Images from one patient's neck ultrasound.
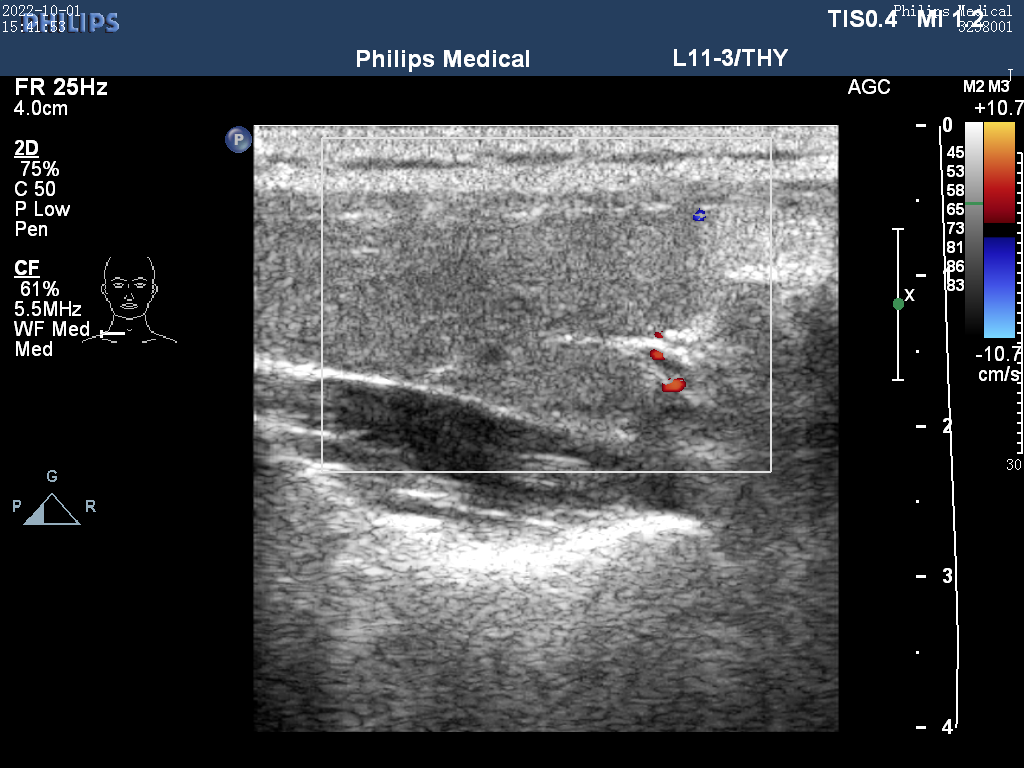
Image 1: Colour Doppler.
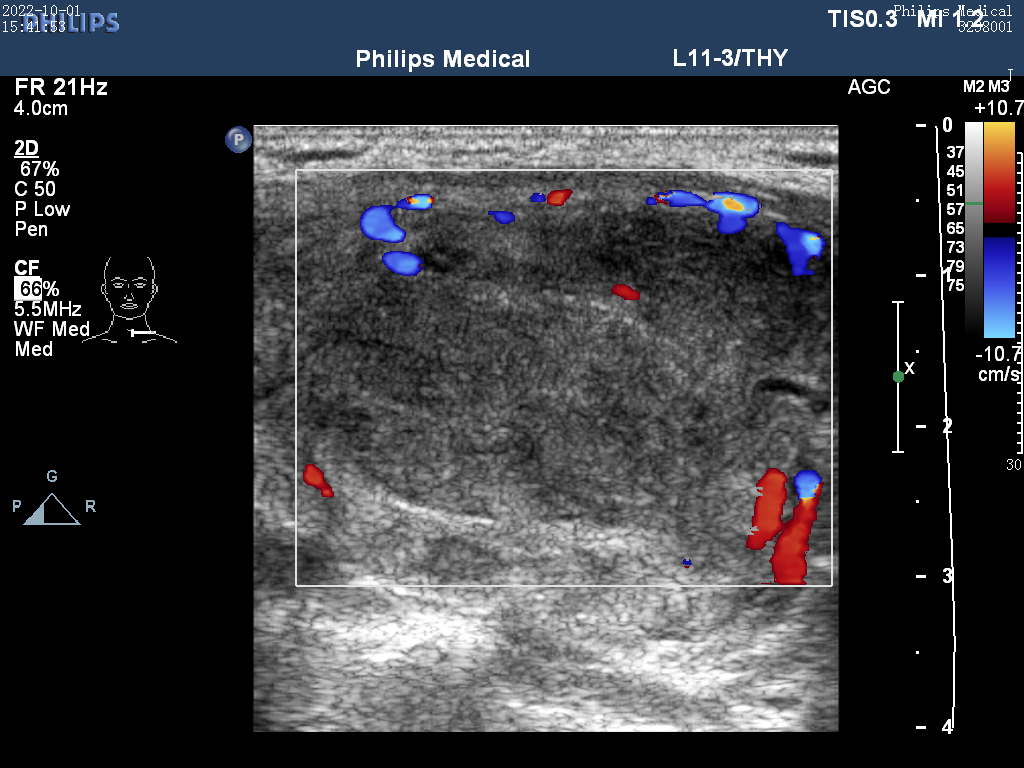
Image 2: Colour Doppler.
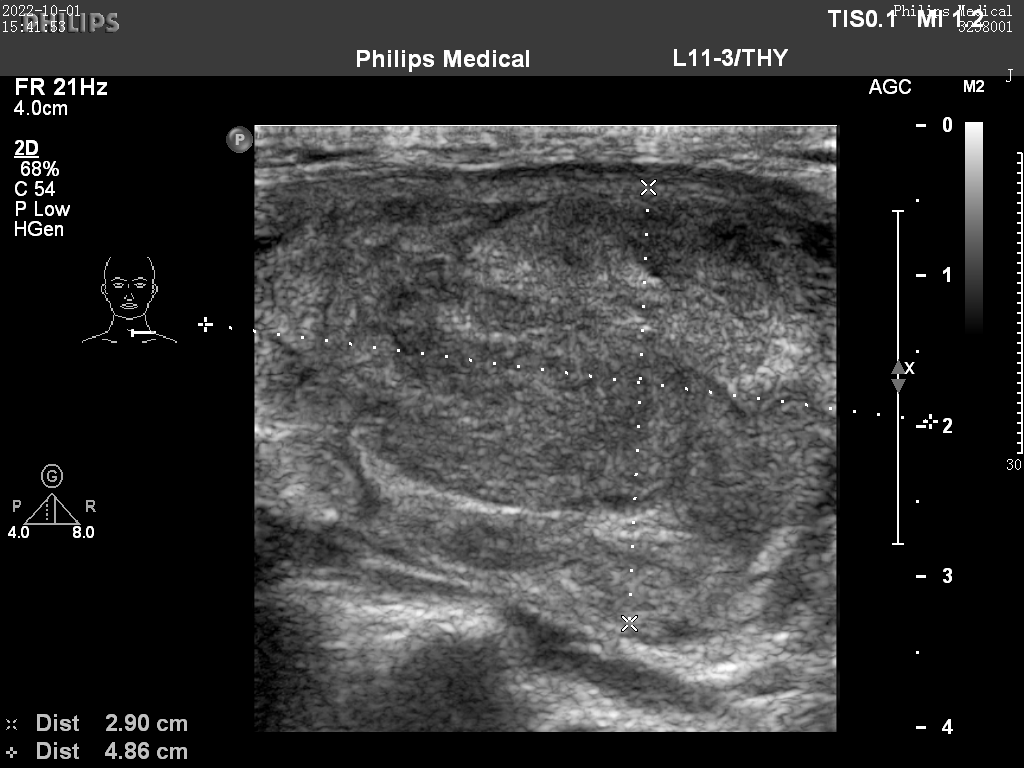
Image 3: Grey-scale, calipers placed.
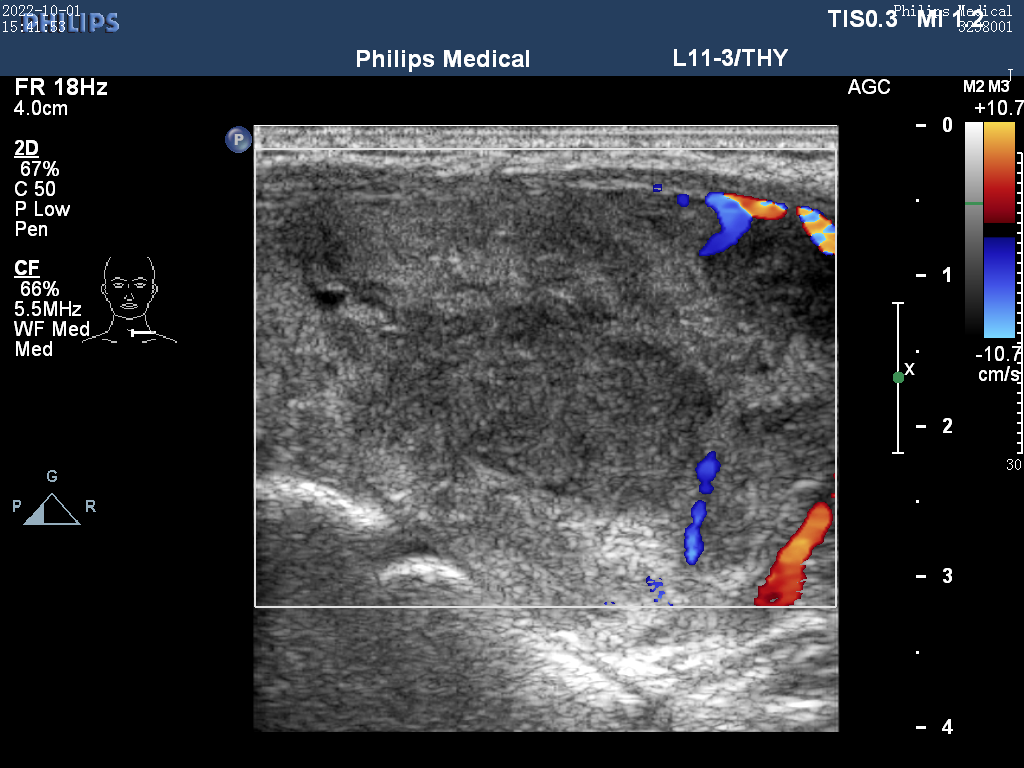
Image 4: Colour Doppler.
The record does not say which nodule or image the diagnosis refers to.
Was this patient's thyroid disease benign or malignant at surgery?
Benign.